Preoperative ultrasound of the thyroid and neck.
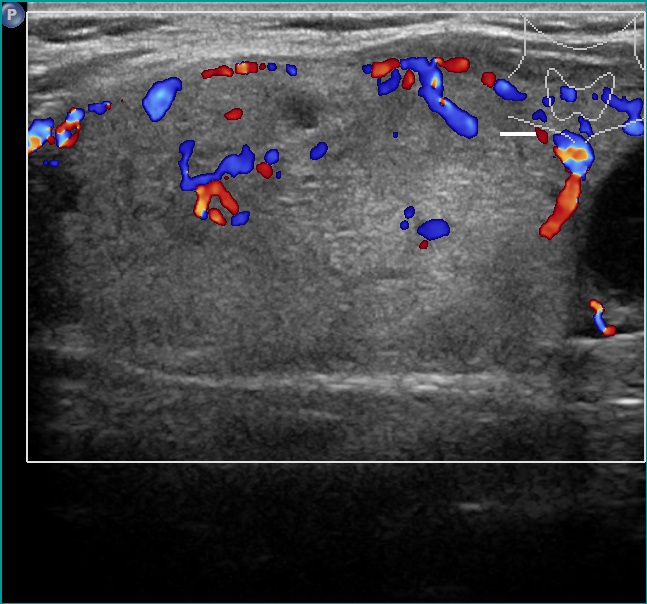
Image 1: Colour Doppler.
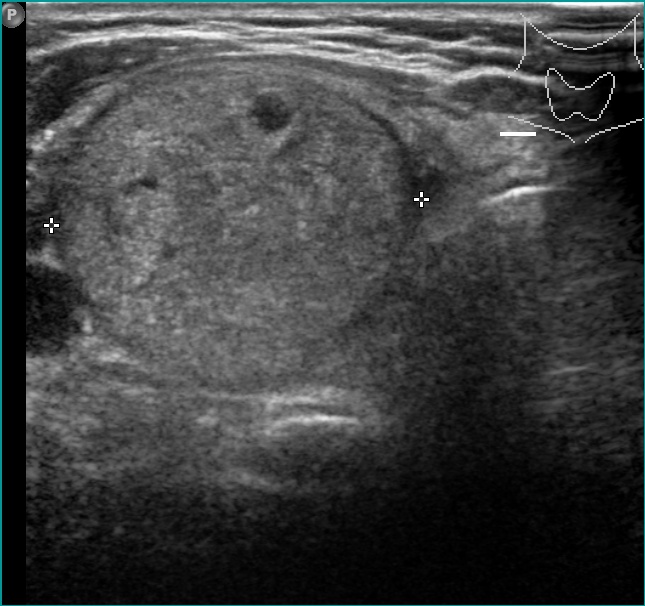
Image 2: Grey-scale, transverse, calipers placed.
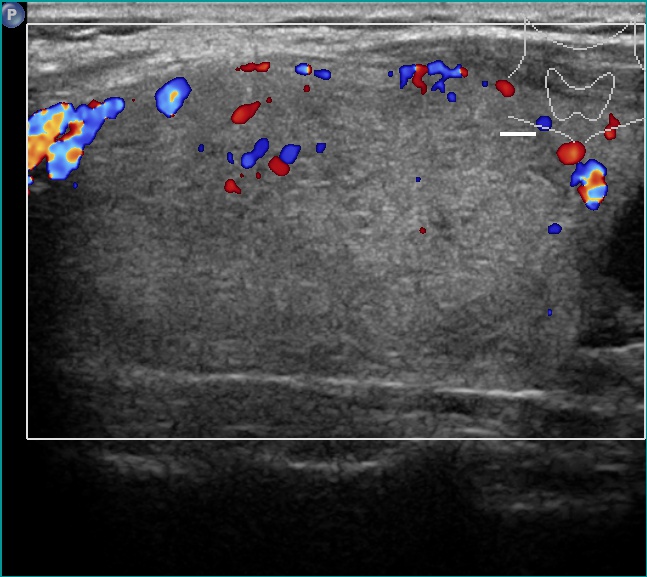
Image 3: Colour Doppler.
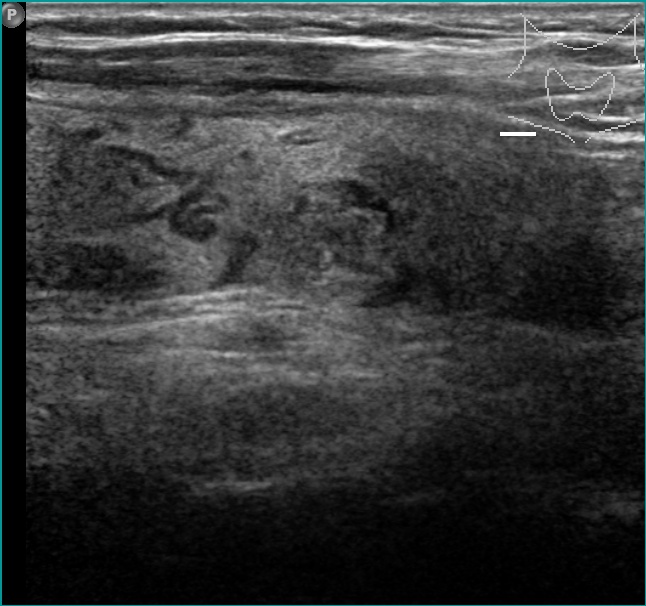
Image 4: Grey-scale.
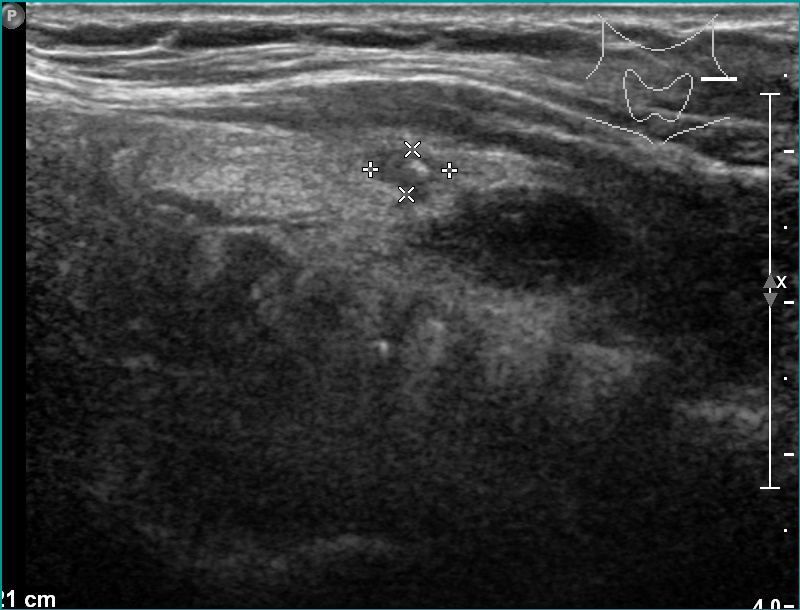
Image 5: Grey-scale, calipers placed.
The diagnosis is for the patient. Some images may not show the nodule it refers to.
Pathology after thyroid surgery: malignant.